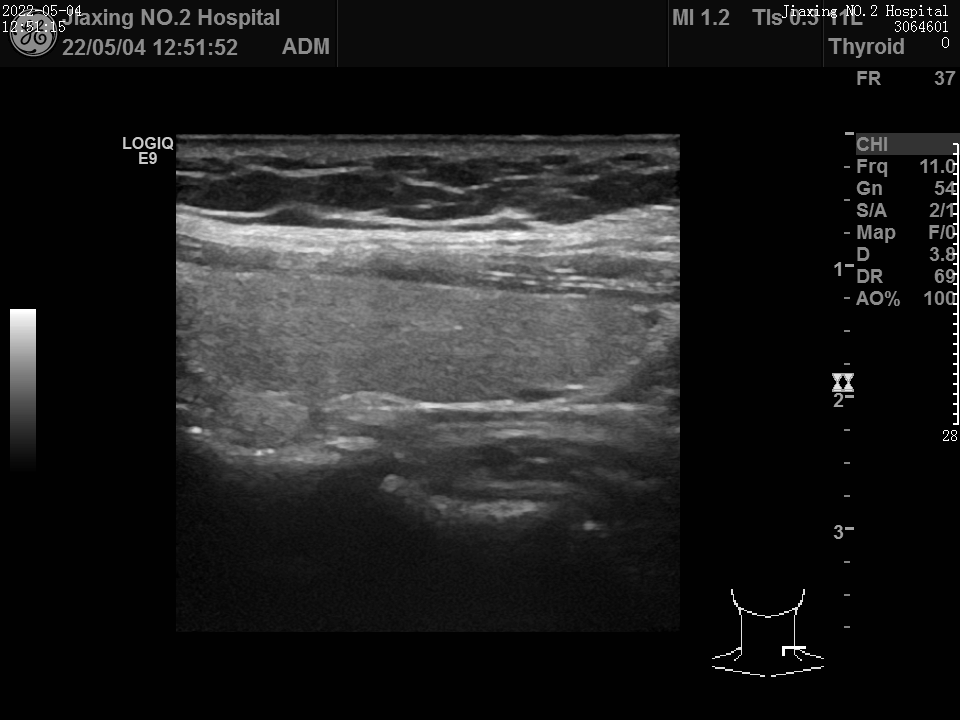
Neck ultrasound for thyroid disease.
Image 1: B-mode, longitudinal.
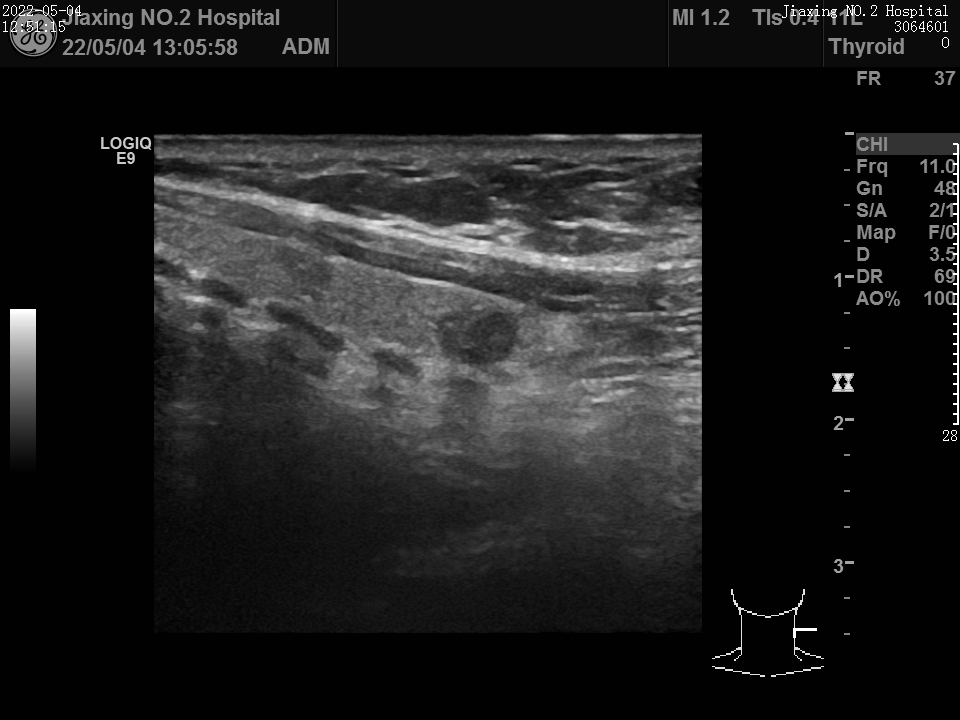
Image 2: B-mode.
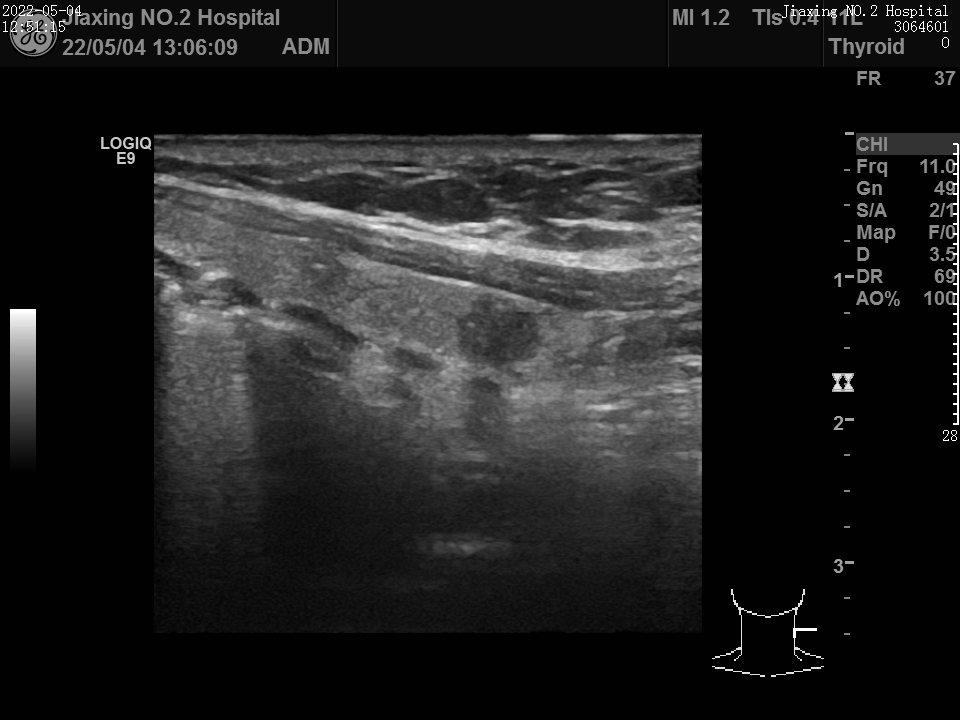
Image 3: B-mode.
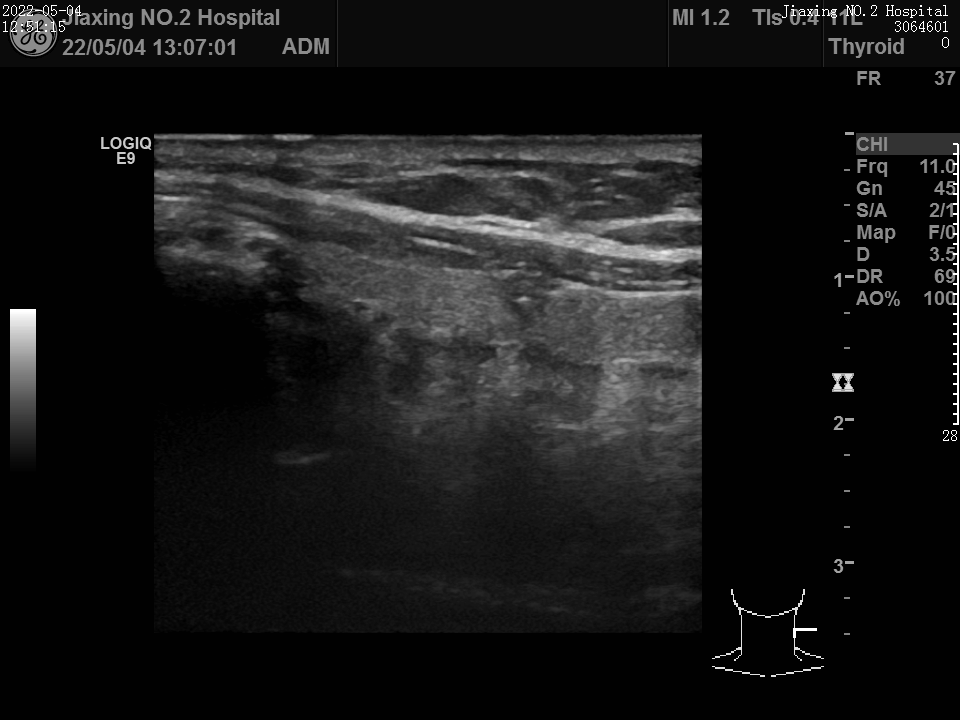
Image 4: B-mode.
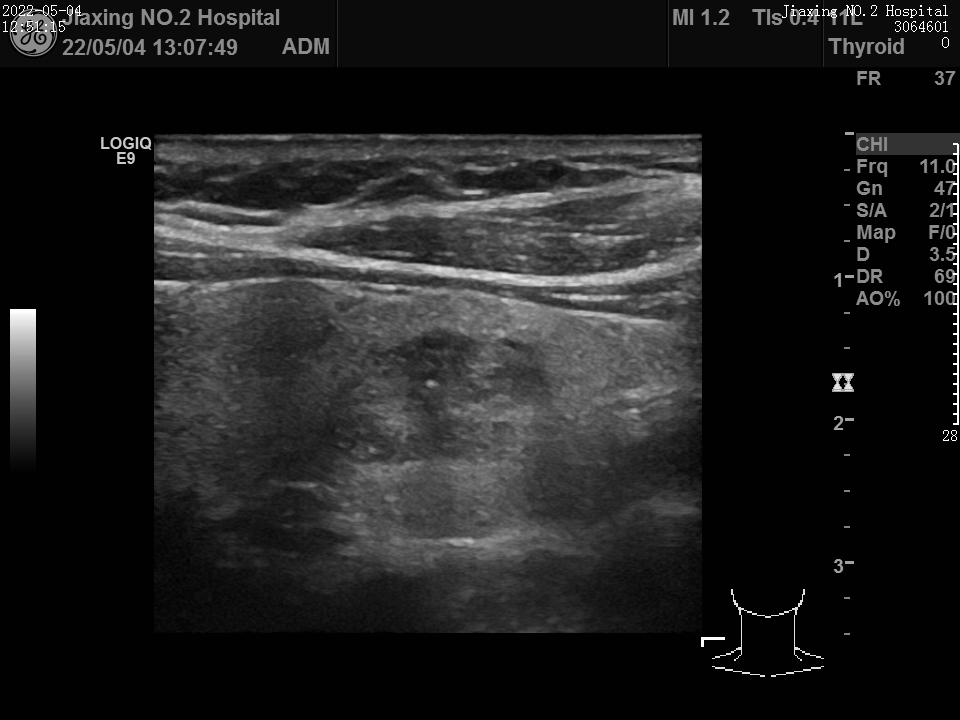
Image 5: B-mode.
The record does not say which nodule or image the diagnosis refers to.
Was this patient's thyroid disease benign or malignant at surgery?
Surgical histology: malignant.